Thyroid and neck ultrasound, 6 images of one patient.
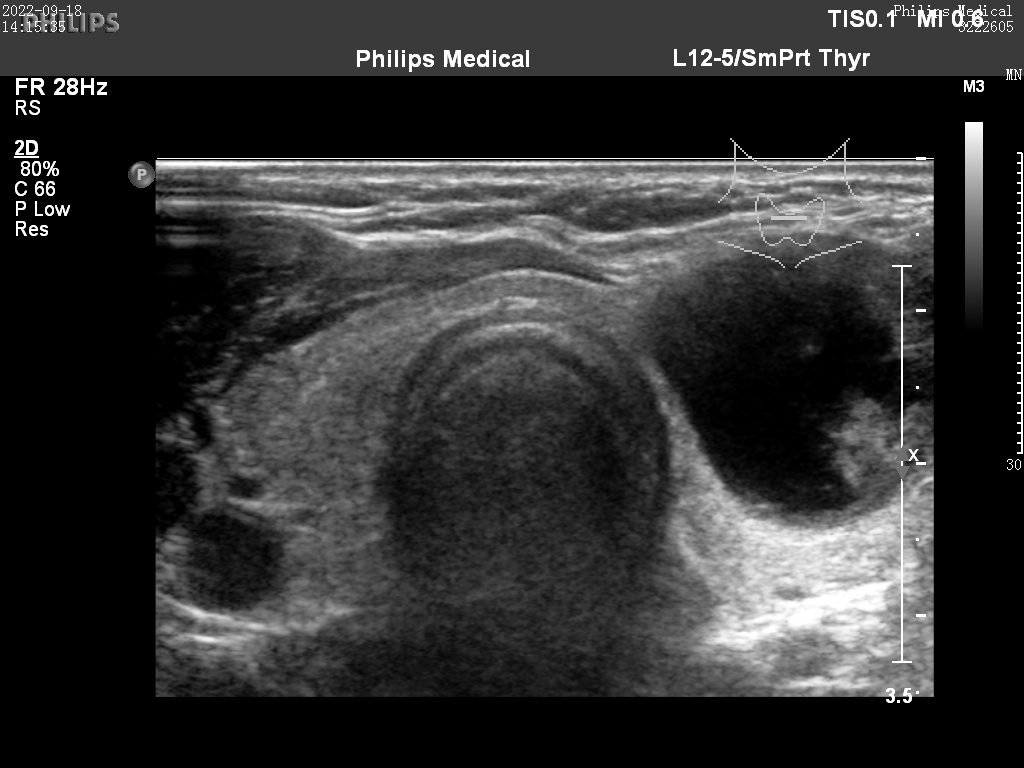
Image 1: Grey-scale, transverse.
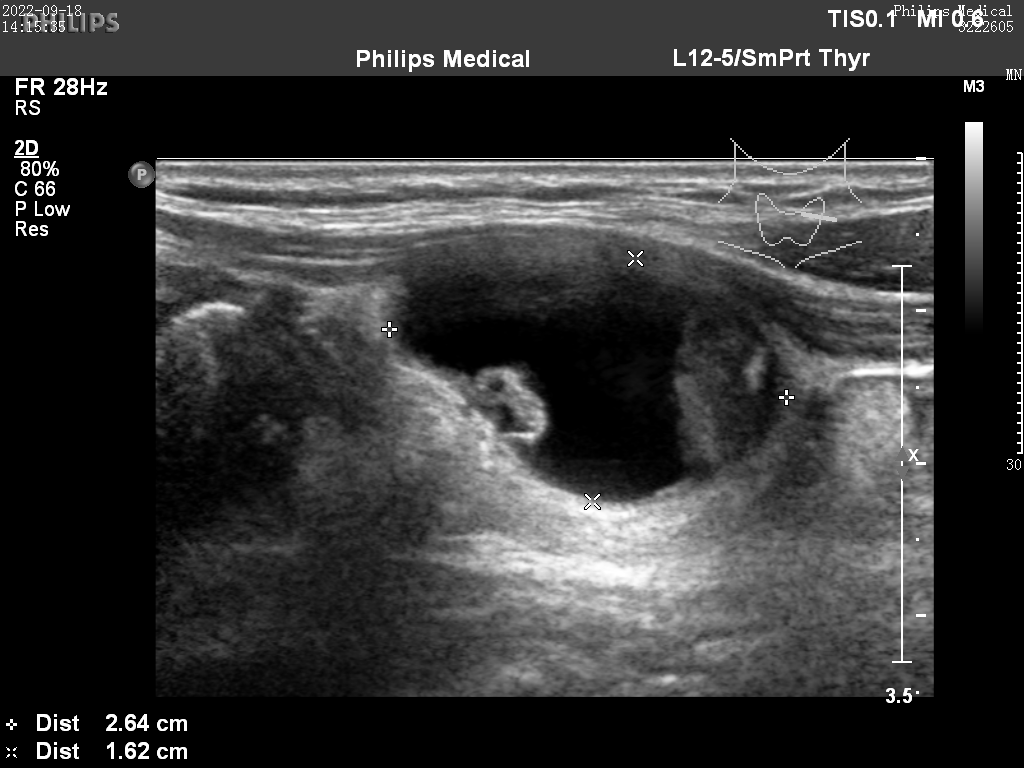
Image 2: Grey-scale, calipers placed.
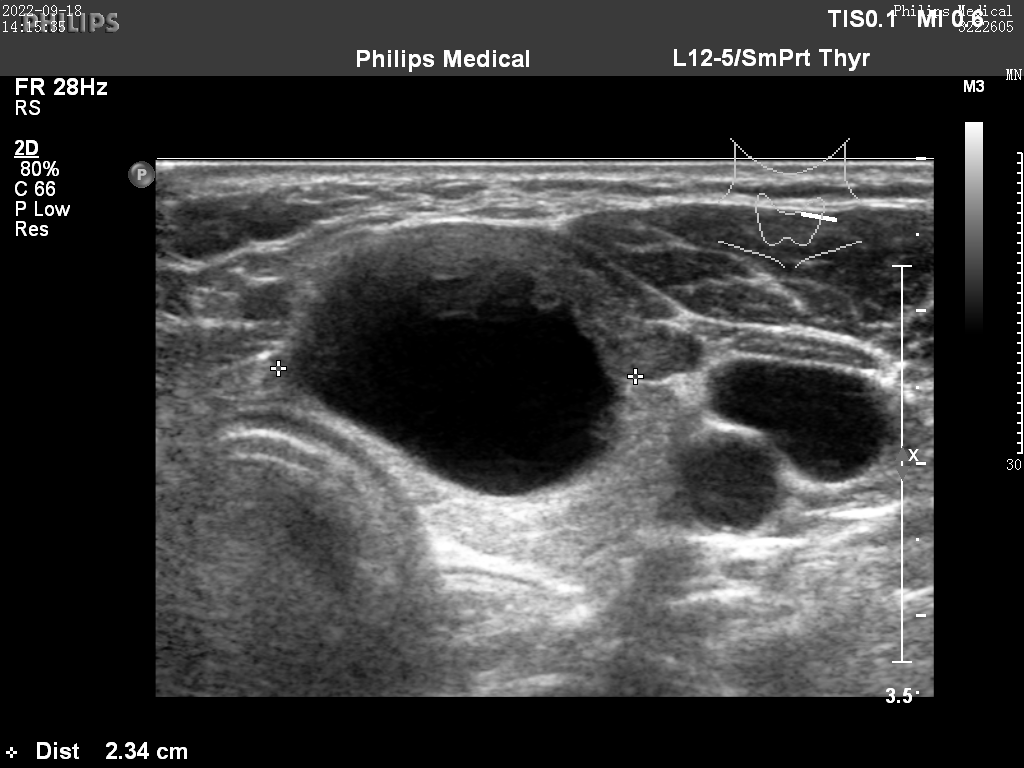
Image 3: Grey-scale, calipers placed.
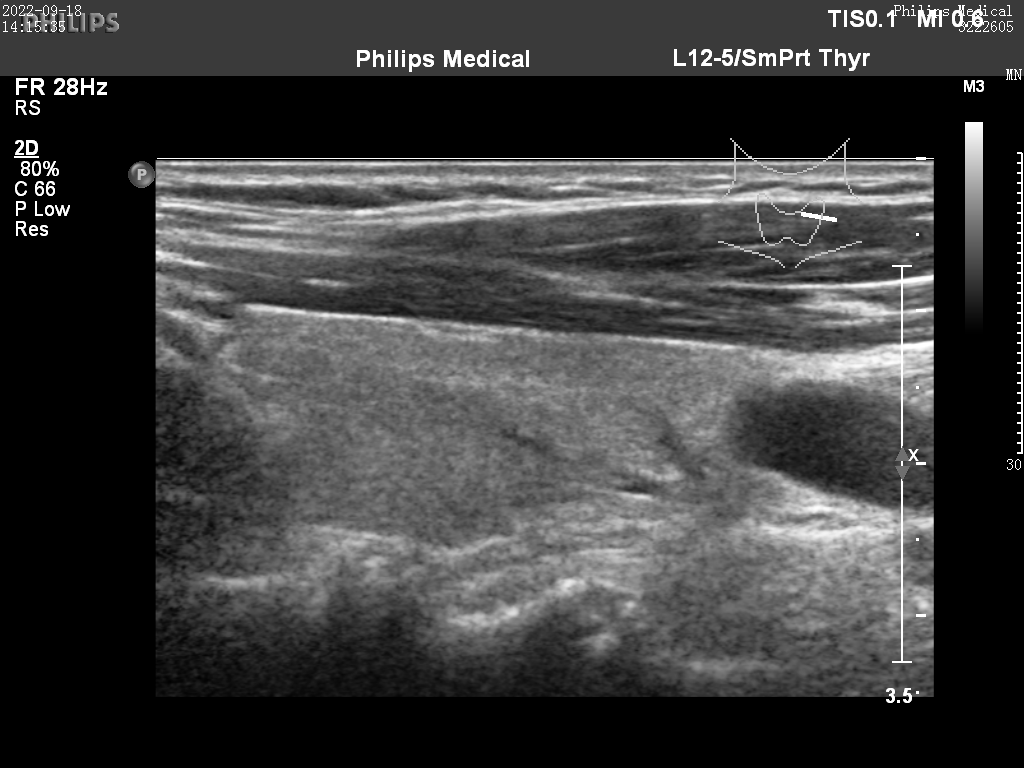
Image 4: Grey-scale.
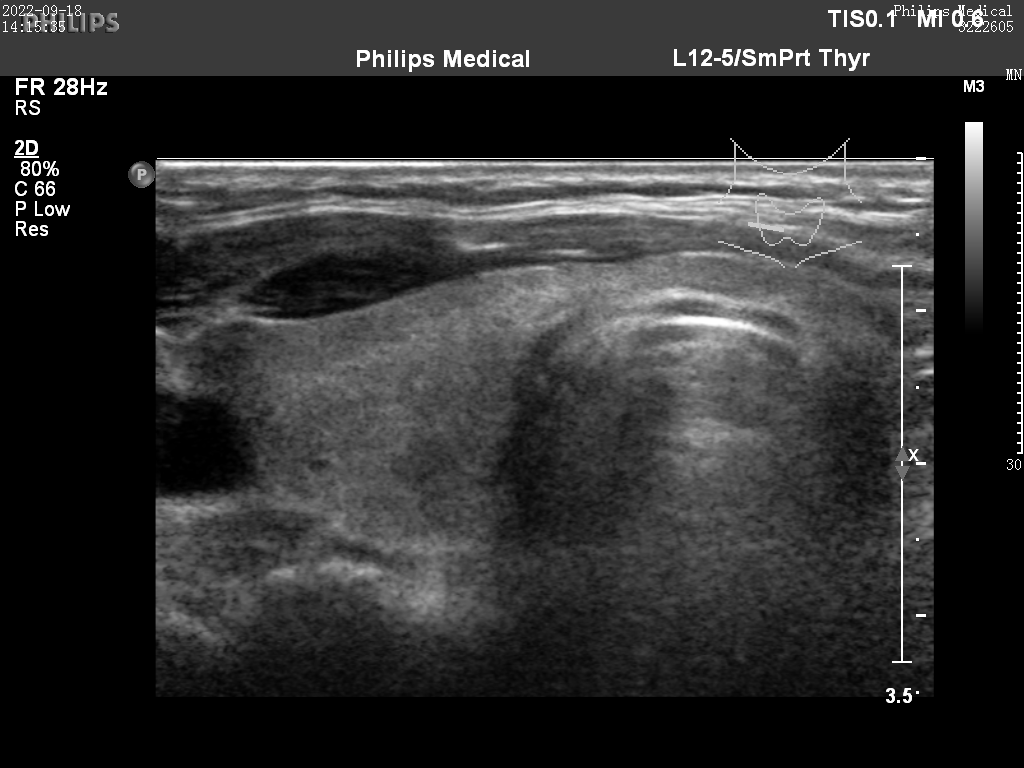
Image 5: Grey-scale, transverse.
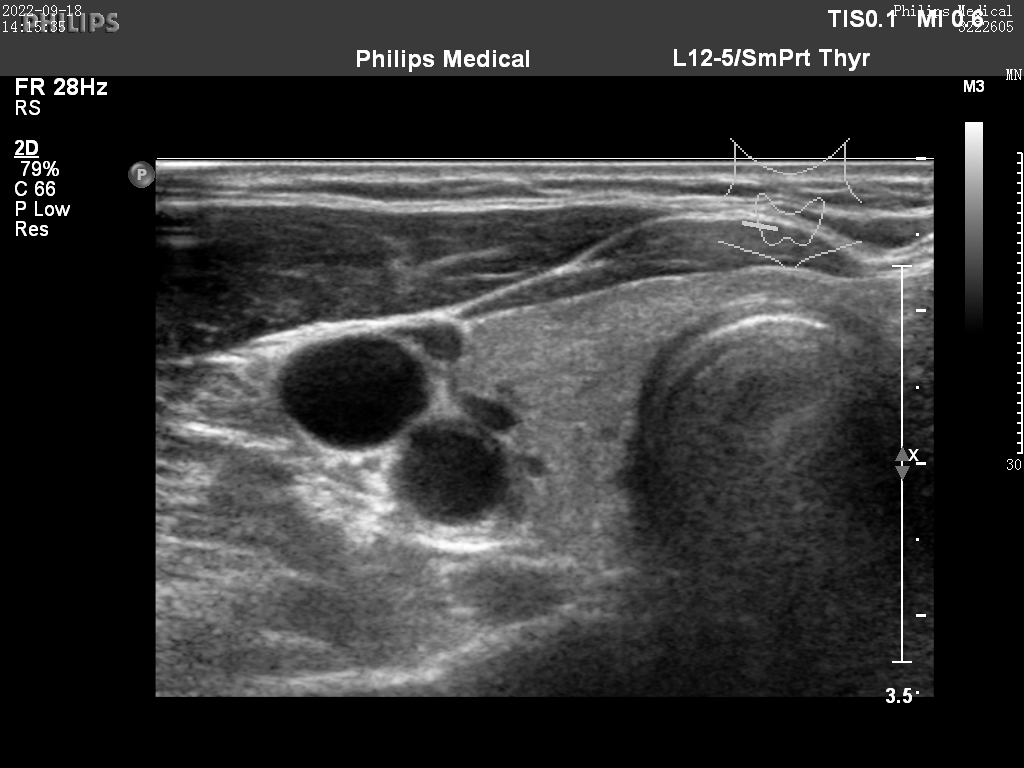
Image 6: Grey-scale, transverse.
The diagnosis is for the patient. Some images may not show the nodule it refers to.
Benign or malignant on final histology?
Benign.